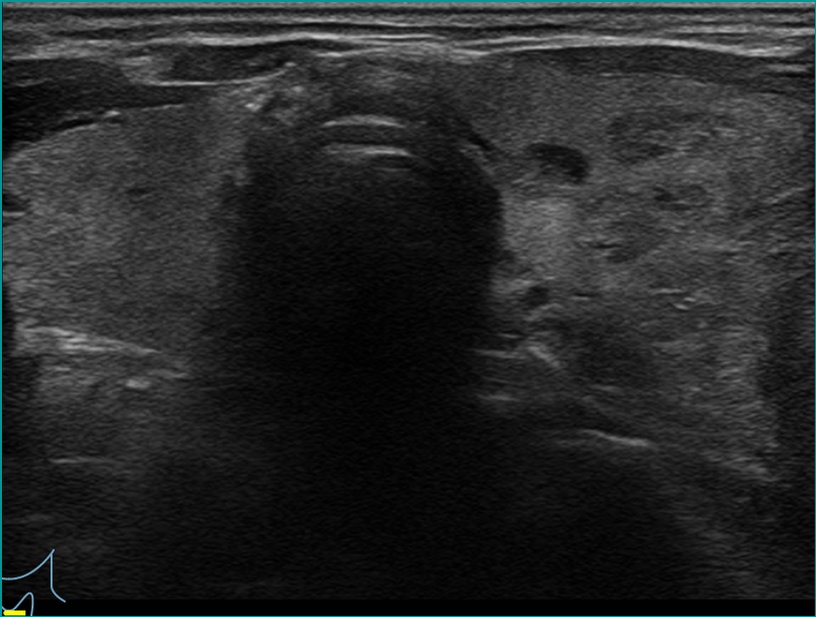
Thyroid sonography.
Image 1: B-mode, transverse.
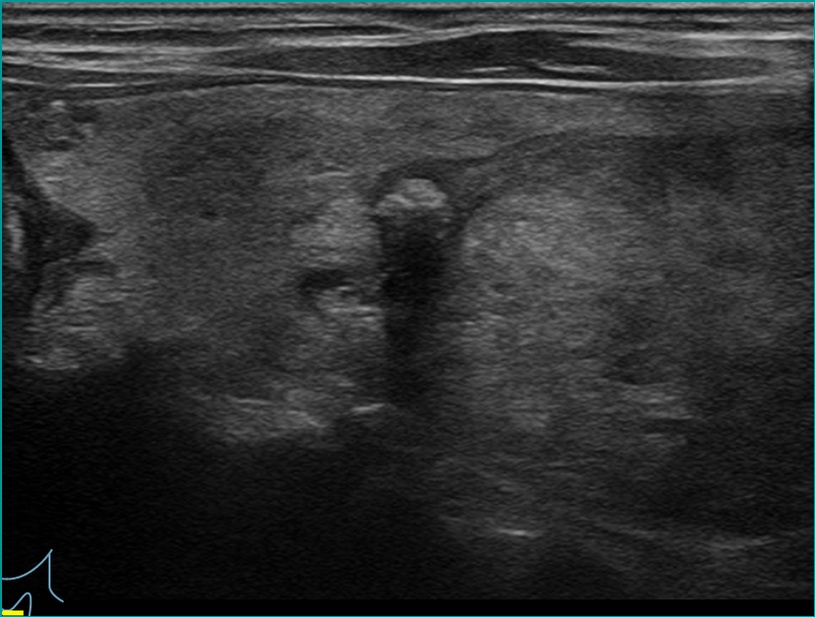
Image 2: B-mode.
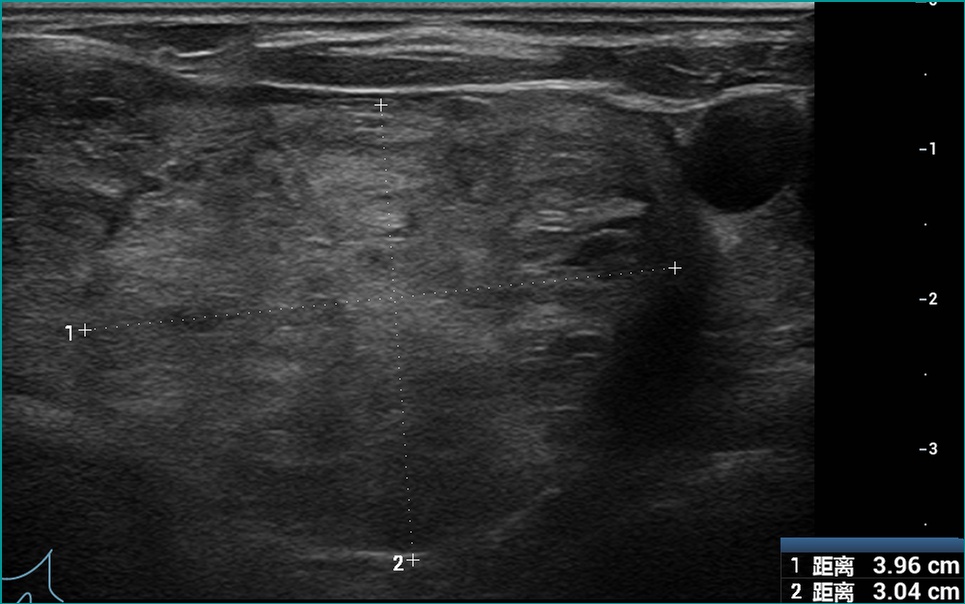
Image 3: B-mode, transverse, calipers placed.
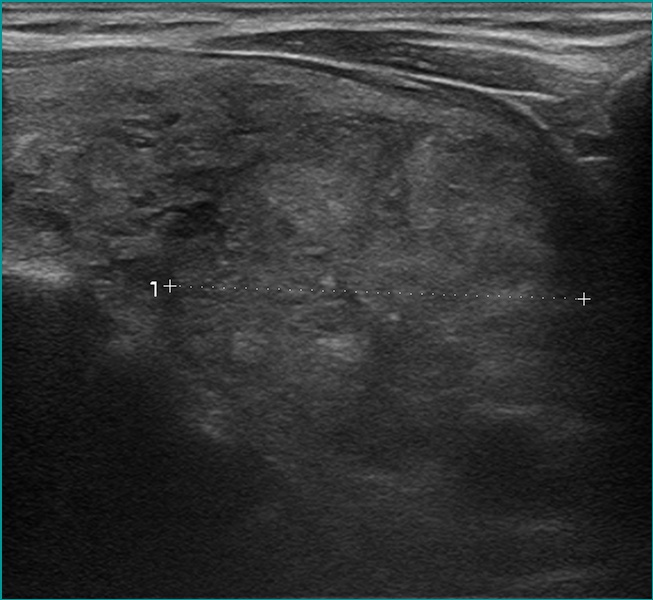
Image 4: B-mode, calipers placed.
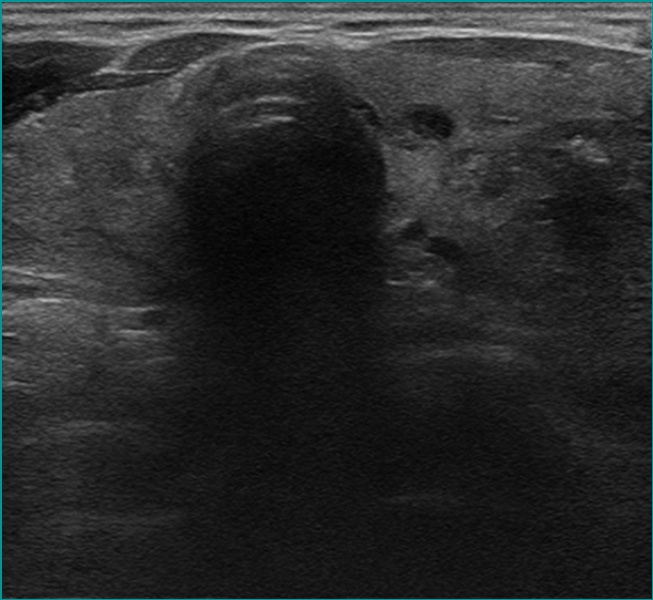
Image 5: B-mode.
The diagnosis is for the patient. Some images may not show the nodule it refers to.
Histology (surgical specimen): malignant.